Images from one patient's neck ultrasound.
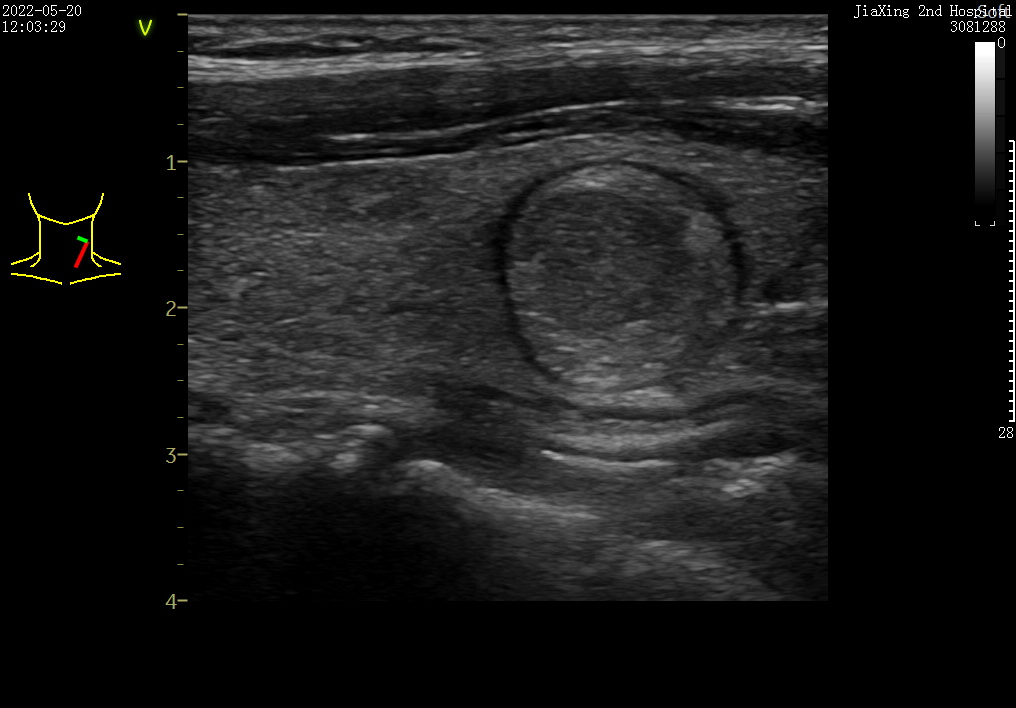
Image 1: B-mode.
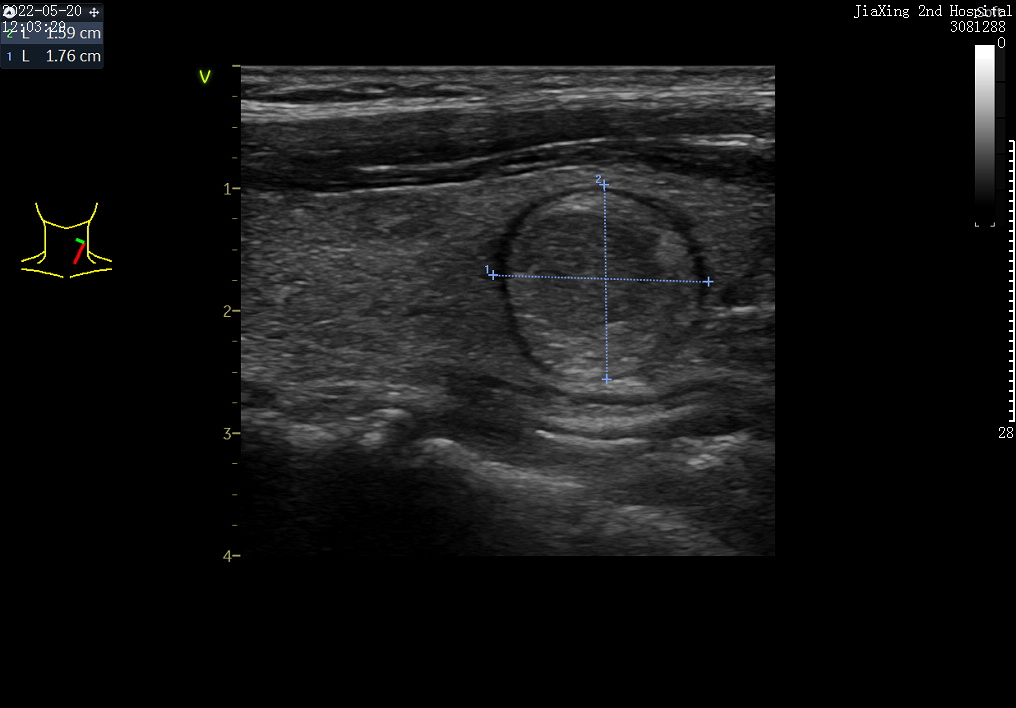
Image 2: B-mode, longitudinal, calipers placed.
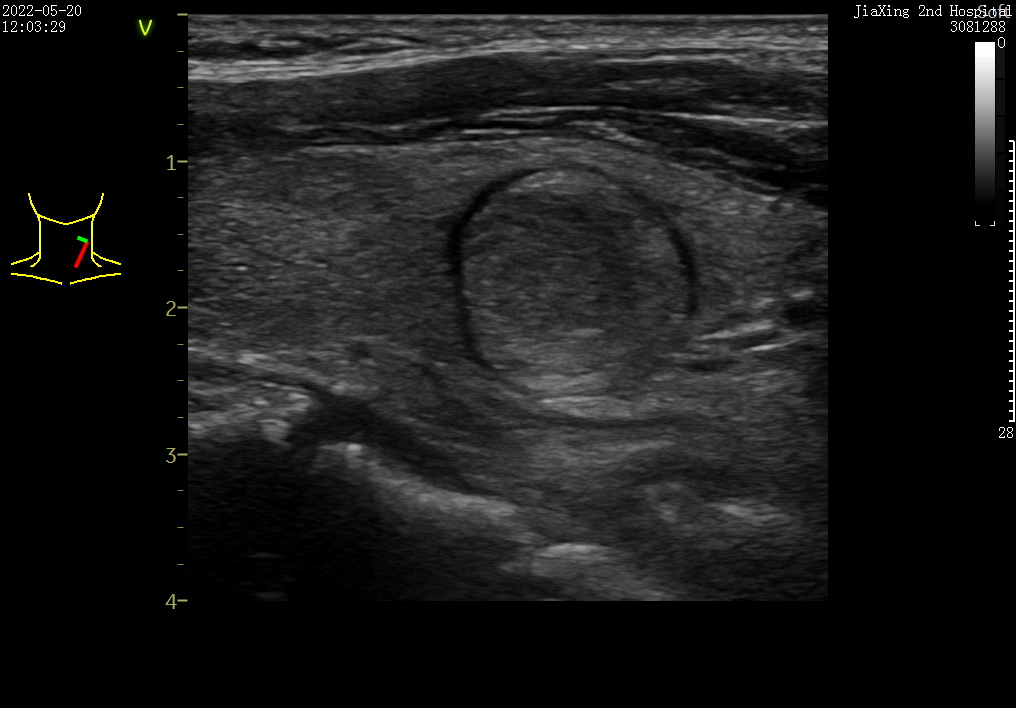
Image 3: B-mode.
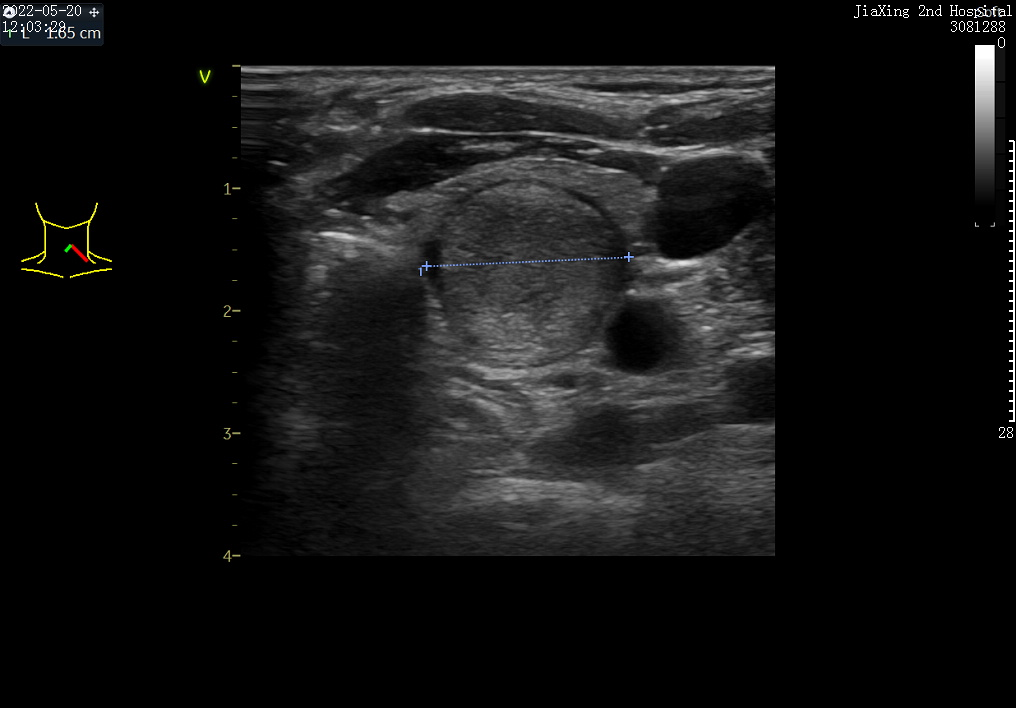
Image 4: B-mode, calipers placed.
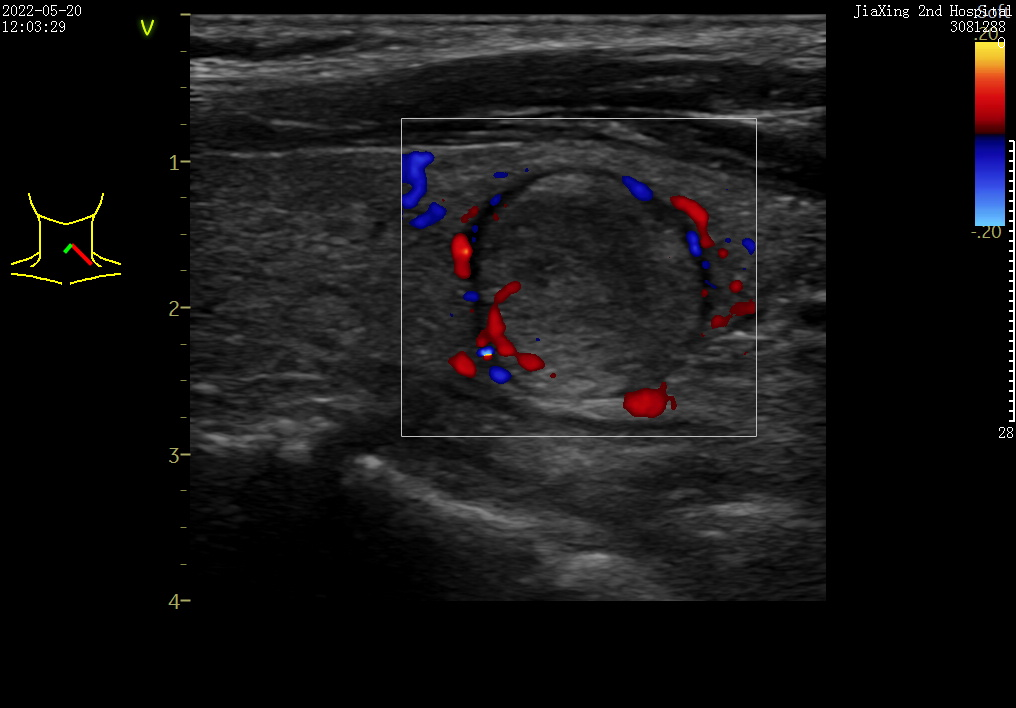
Image 5: Colour Doppler.
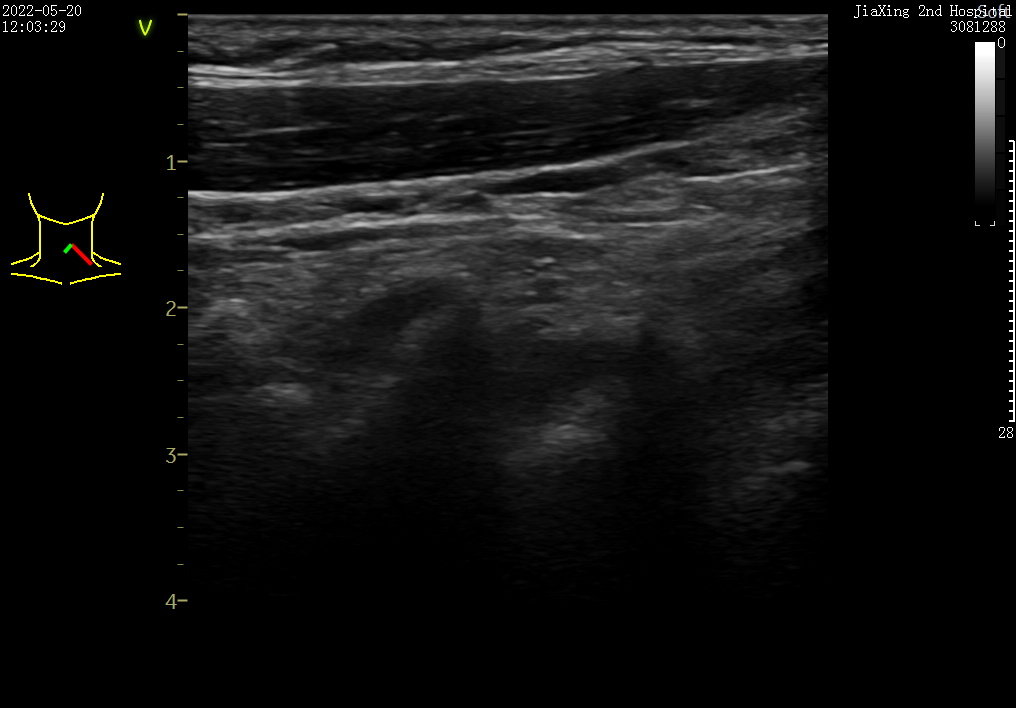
Image 6: B-mode.
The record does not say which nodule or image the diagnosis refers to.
Postoperative pathology: malignant.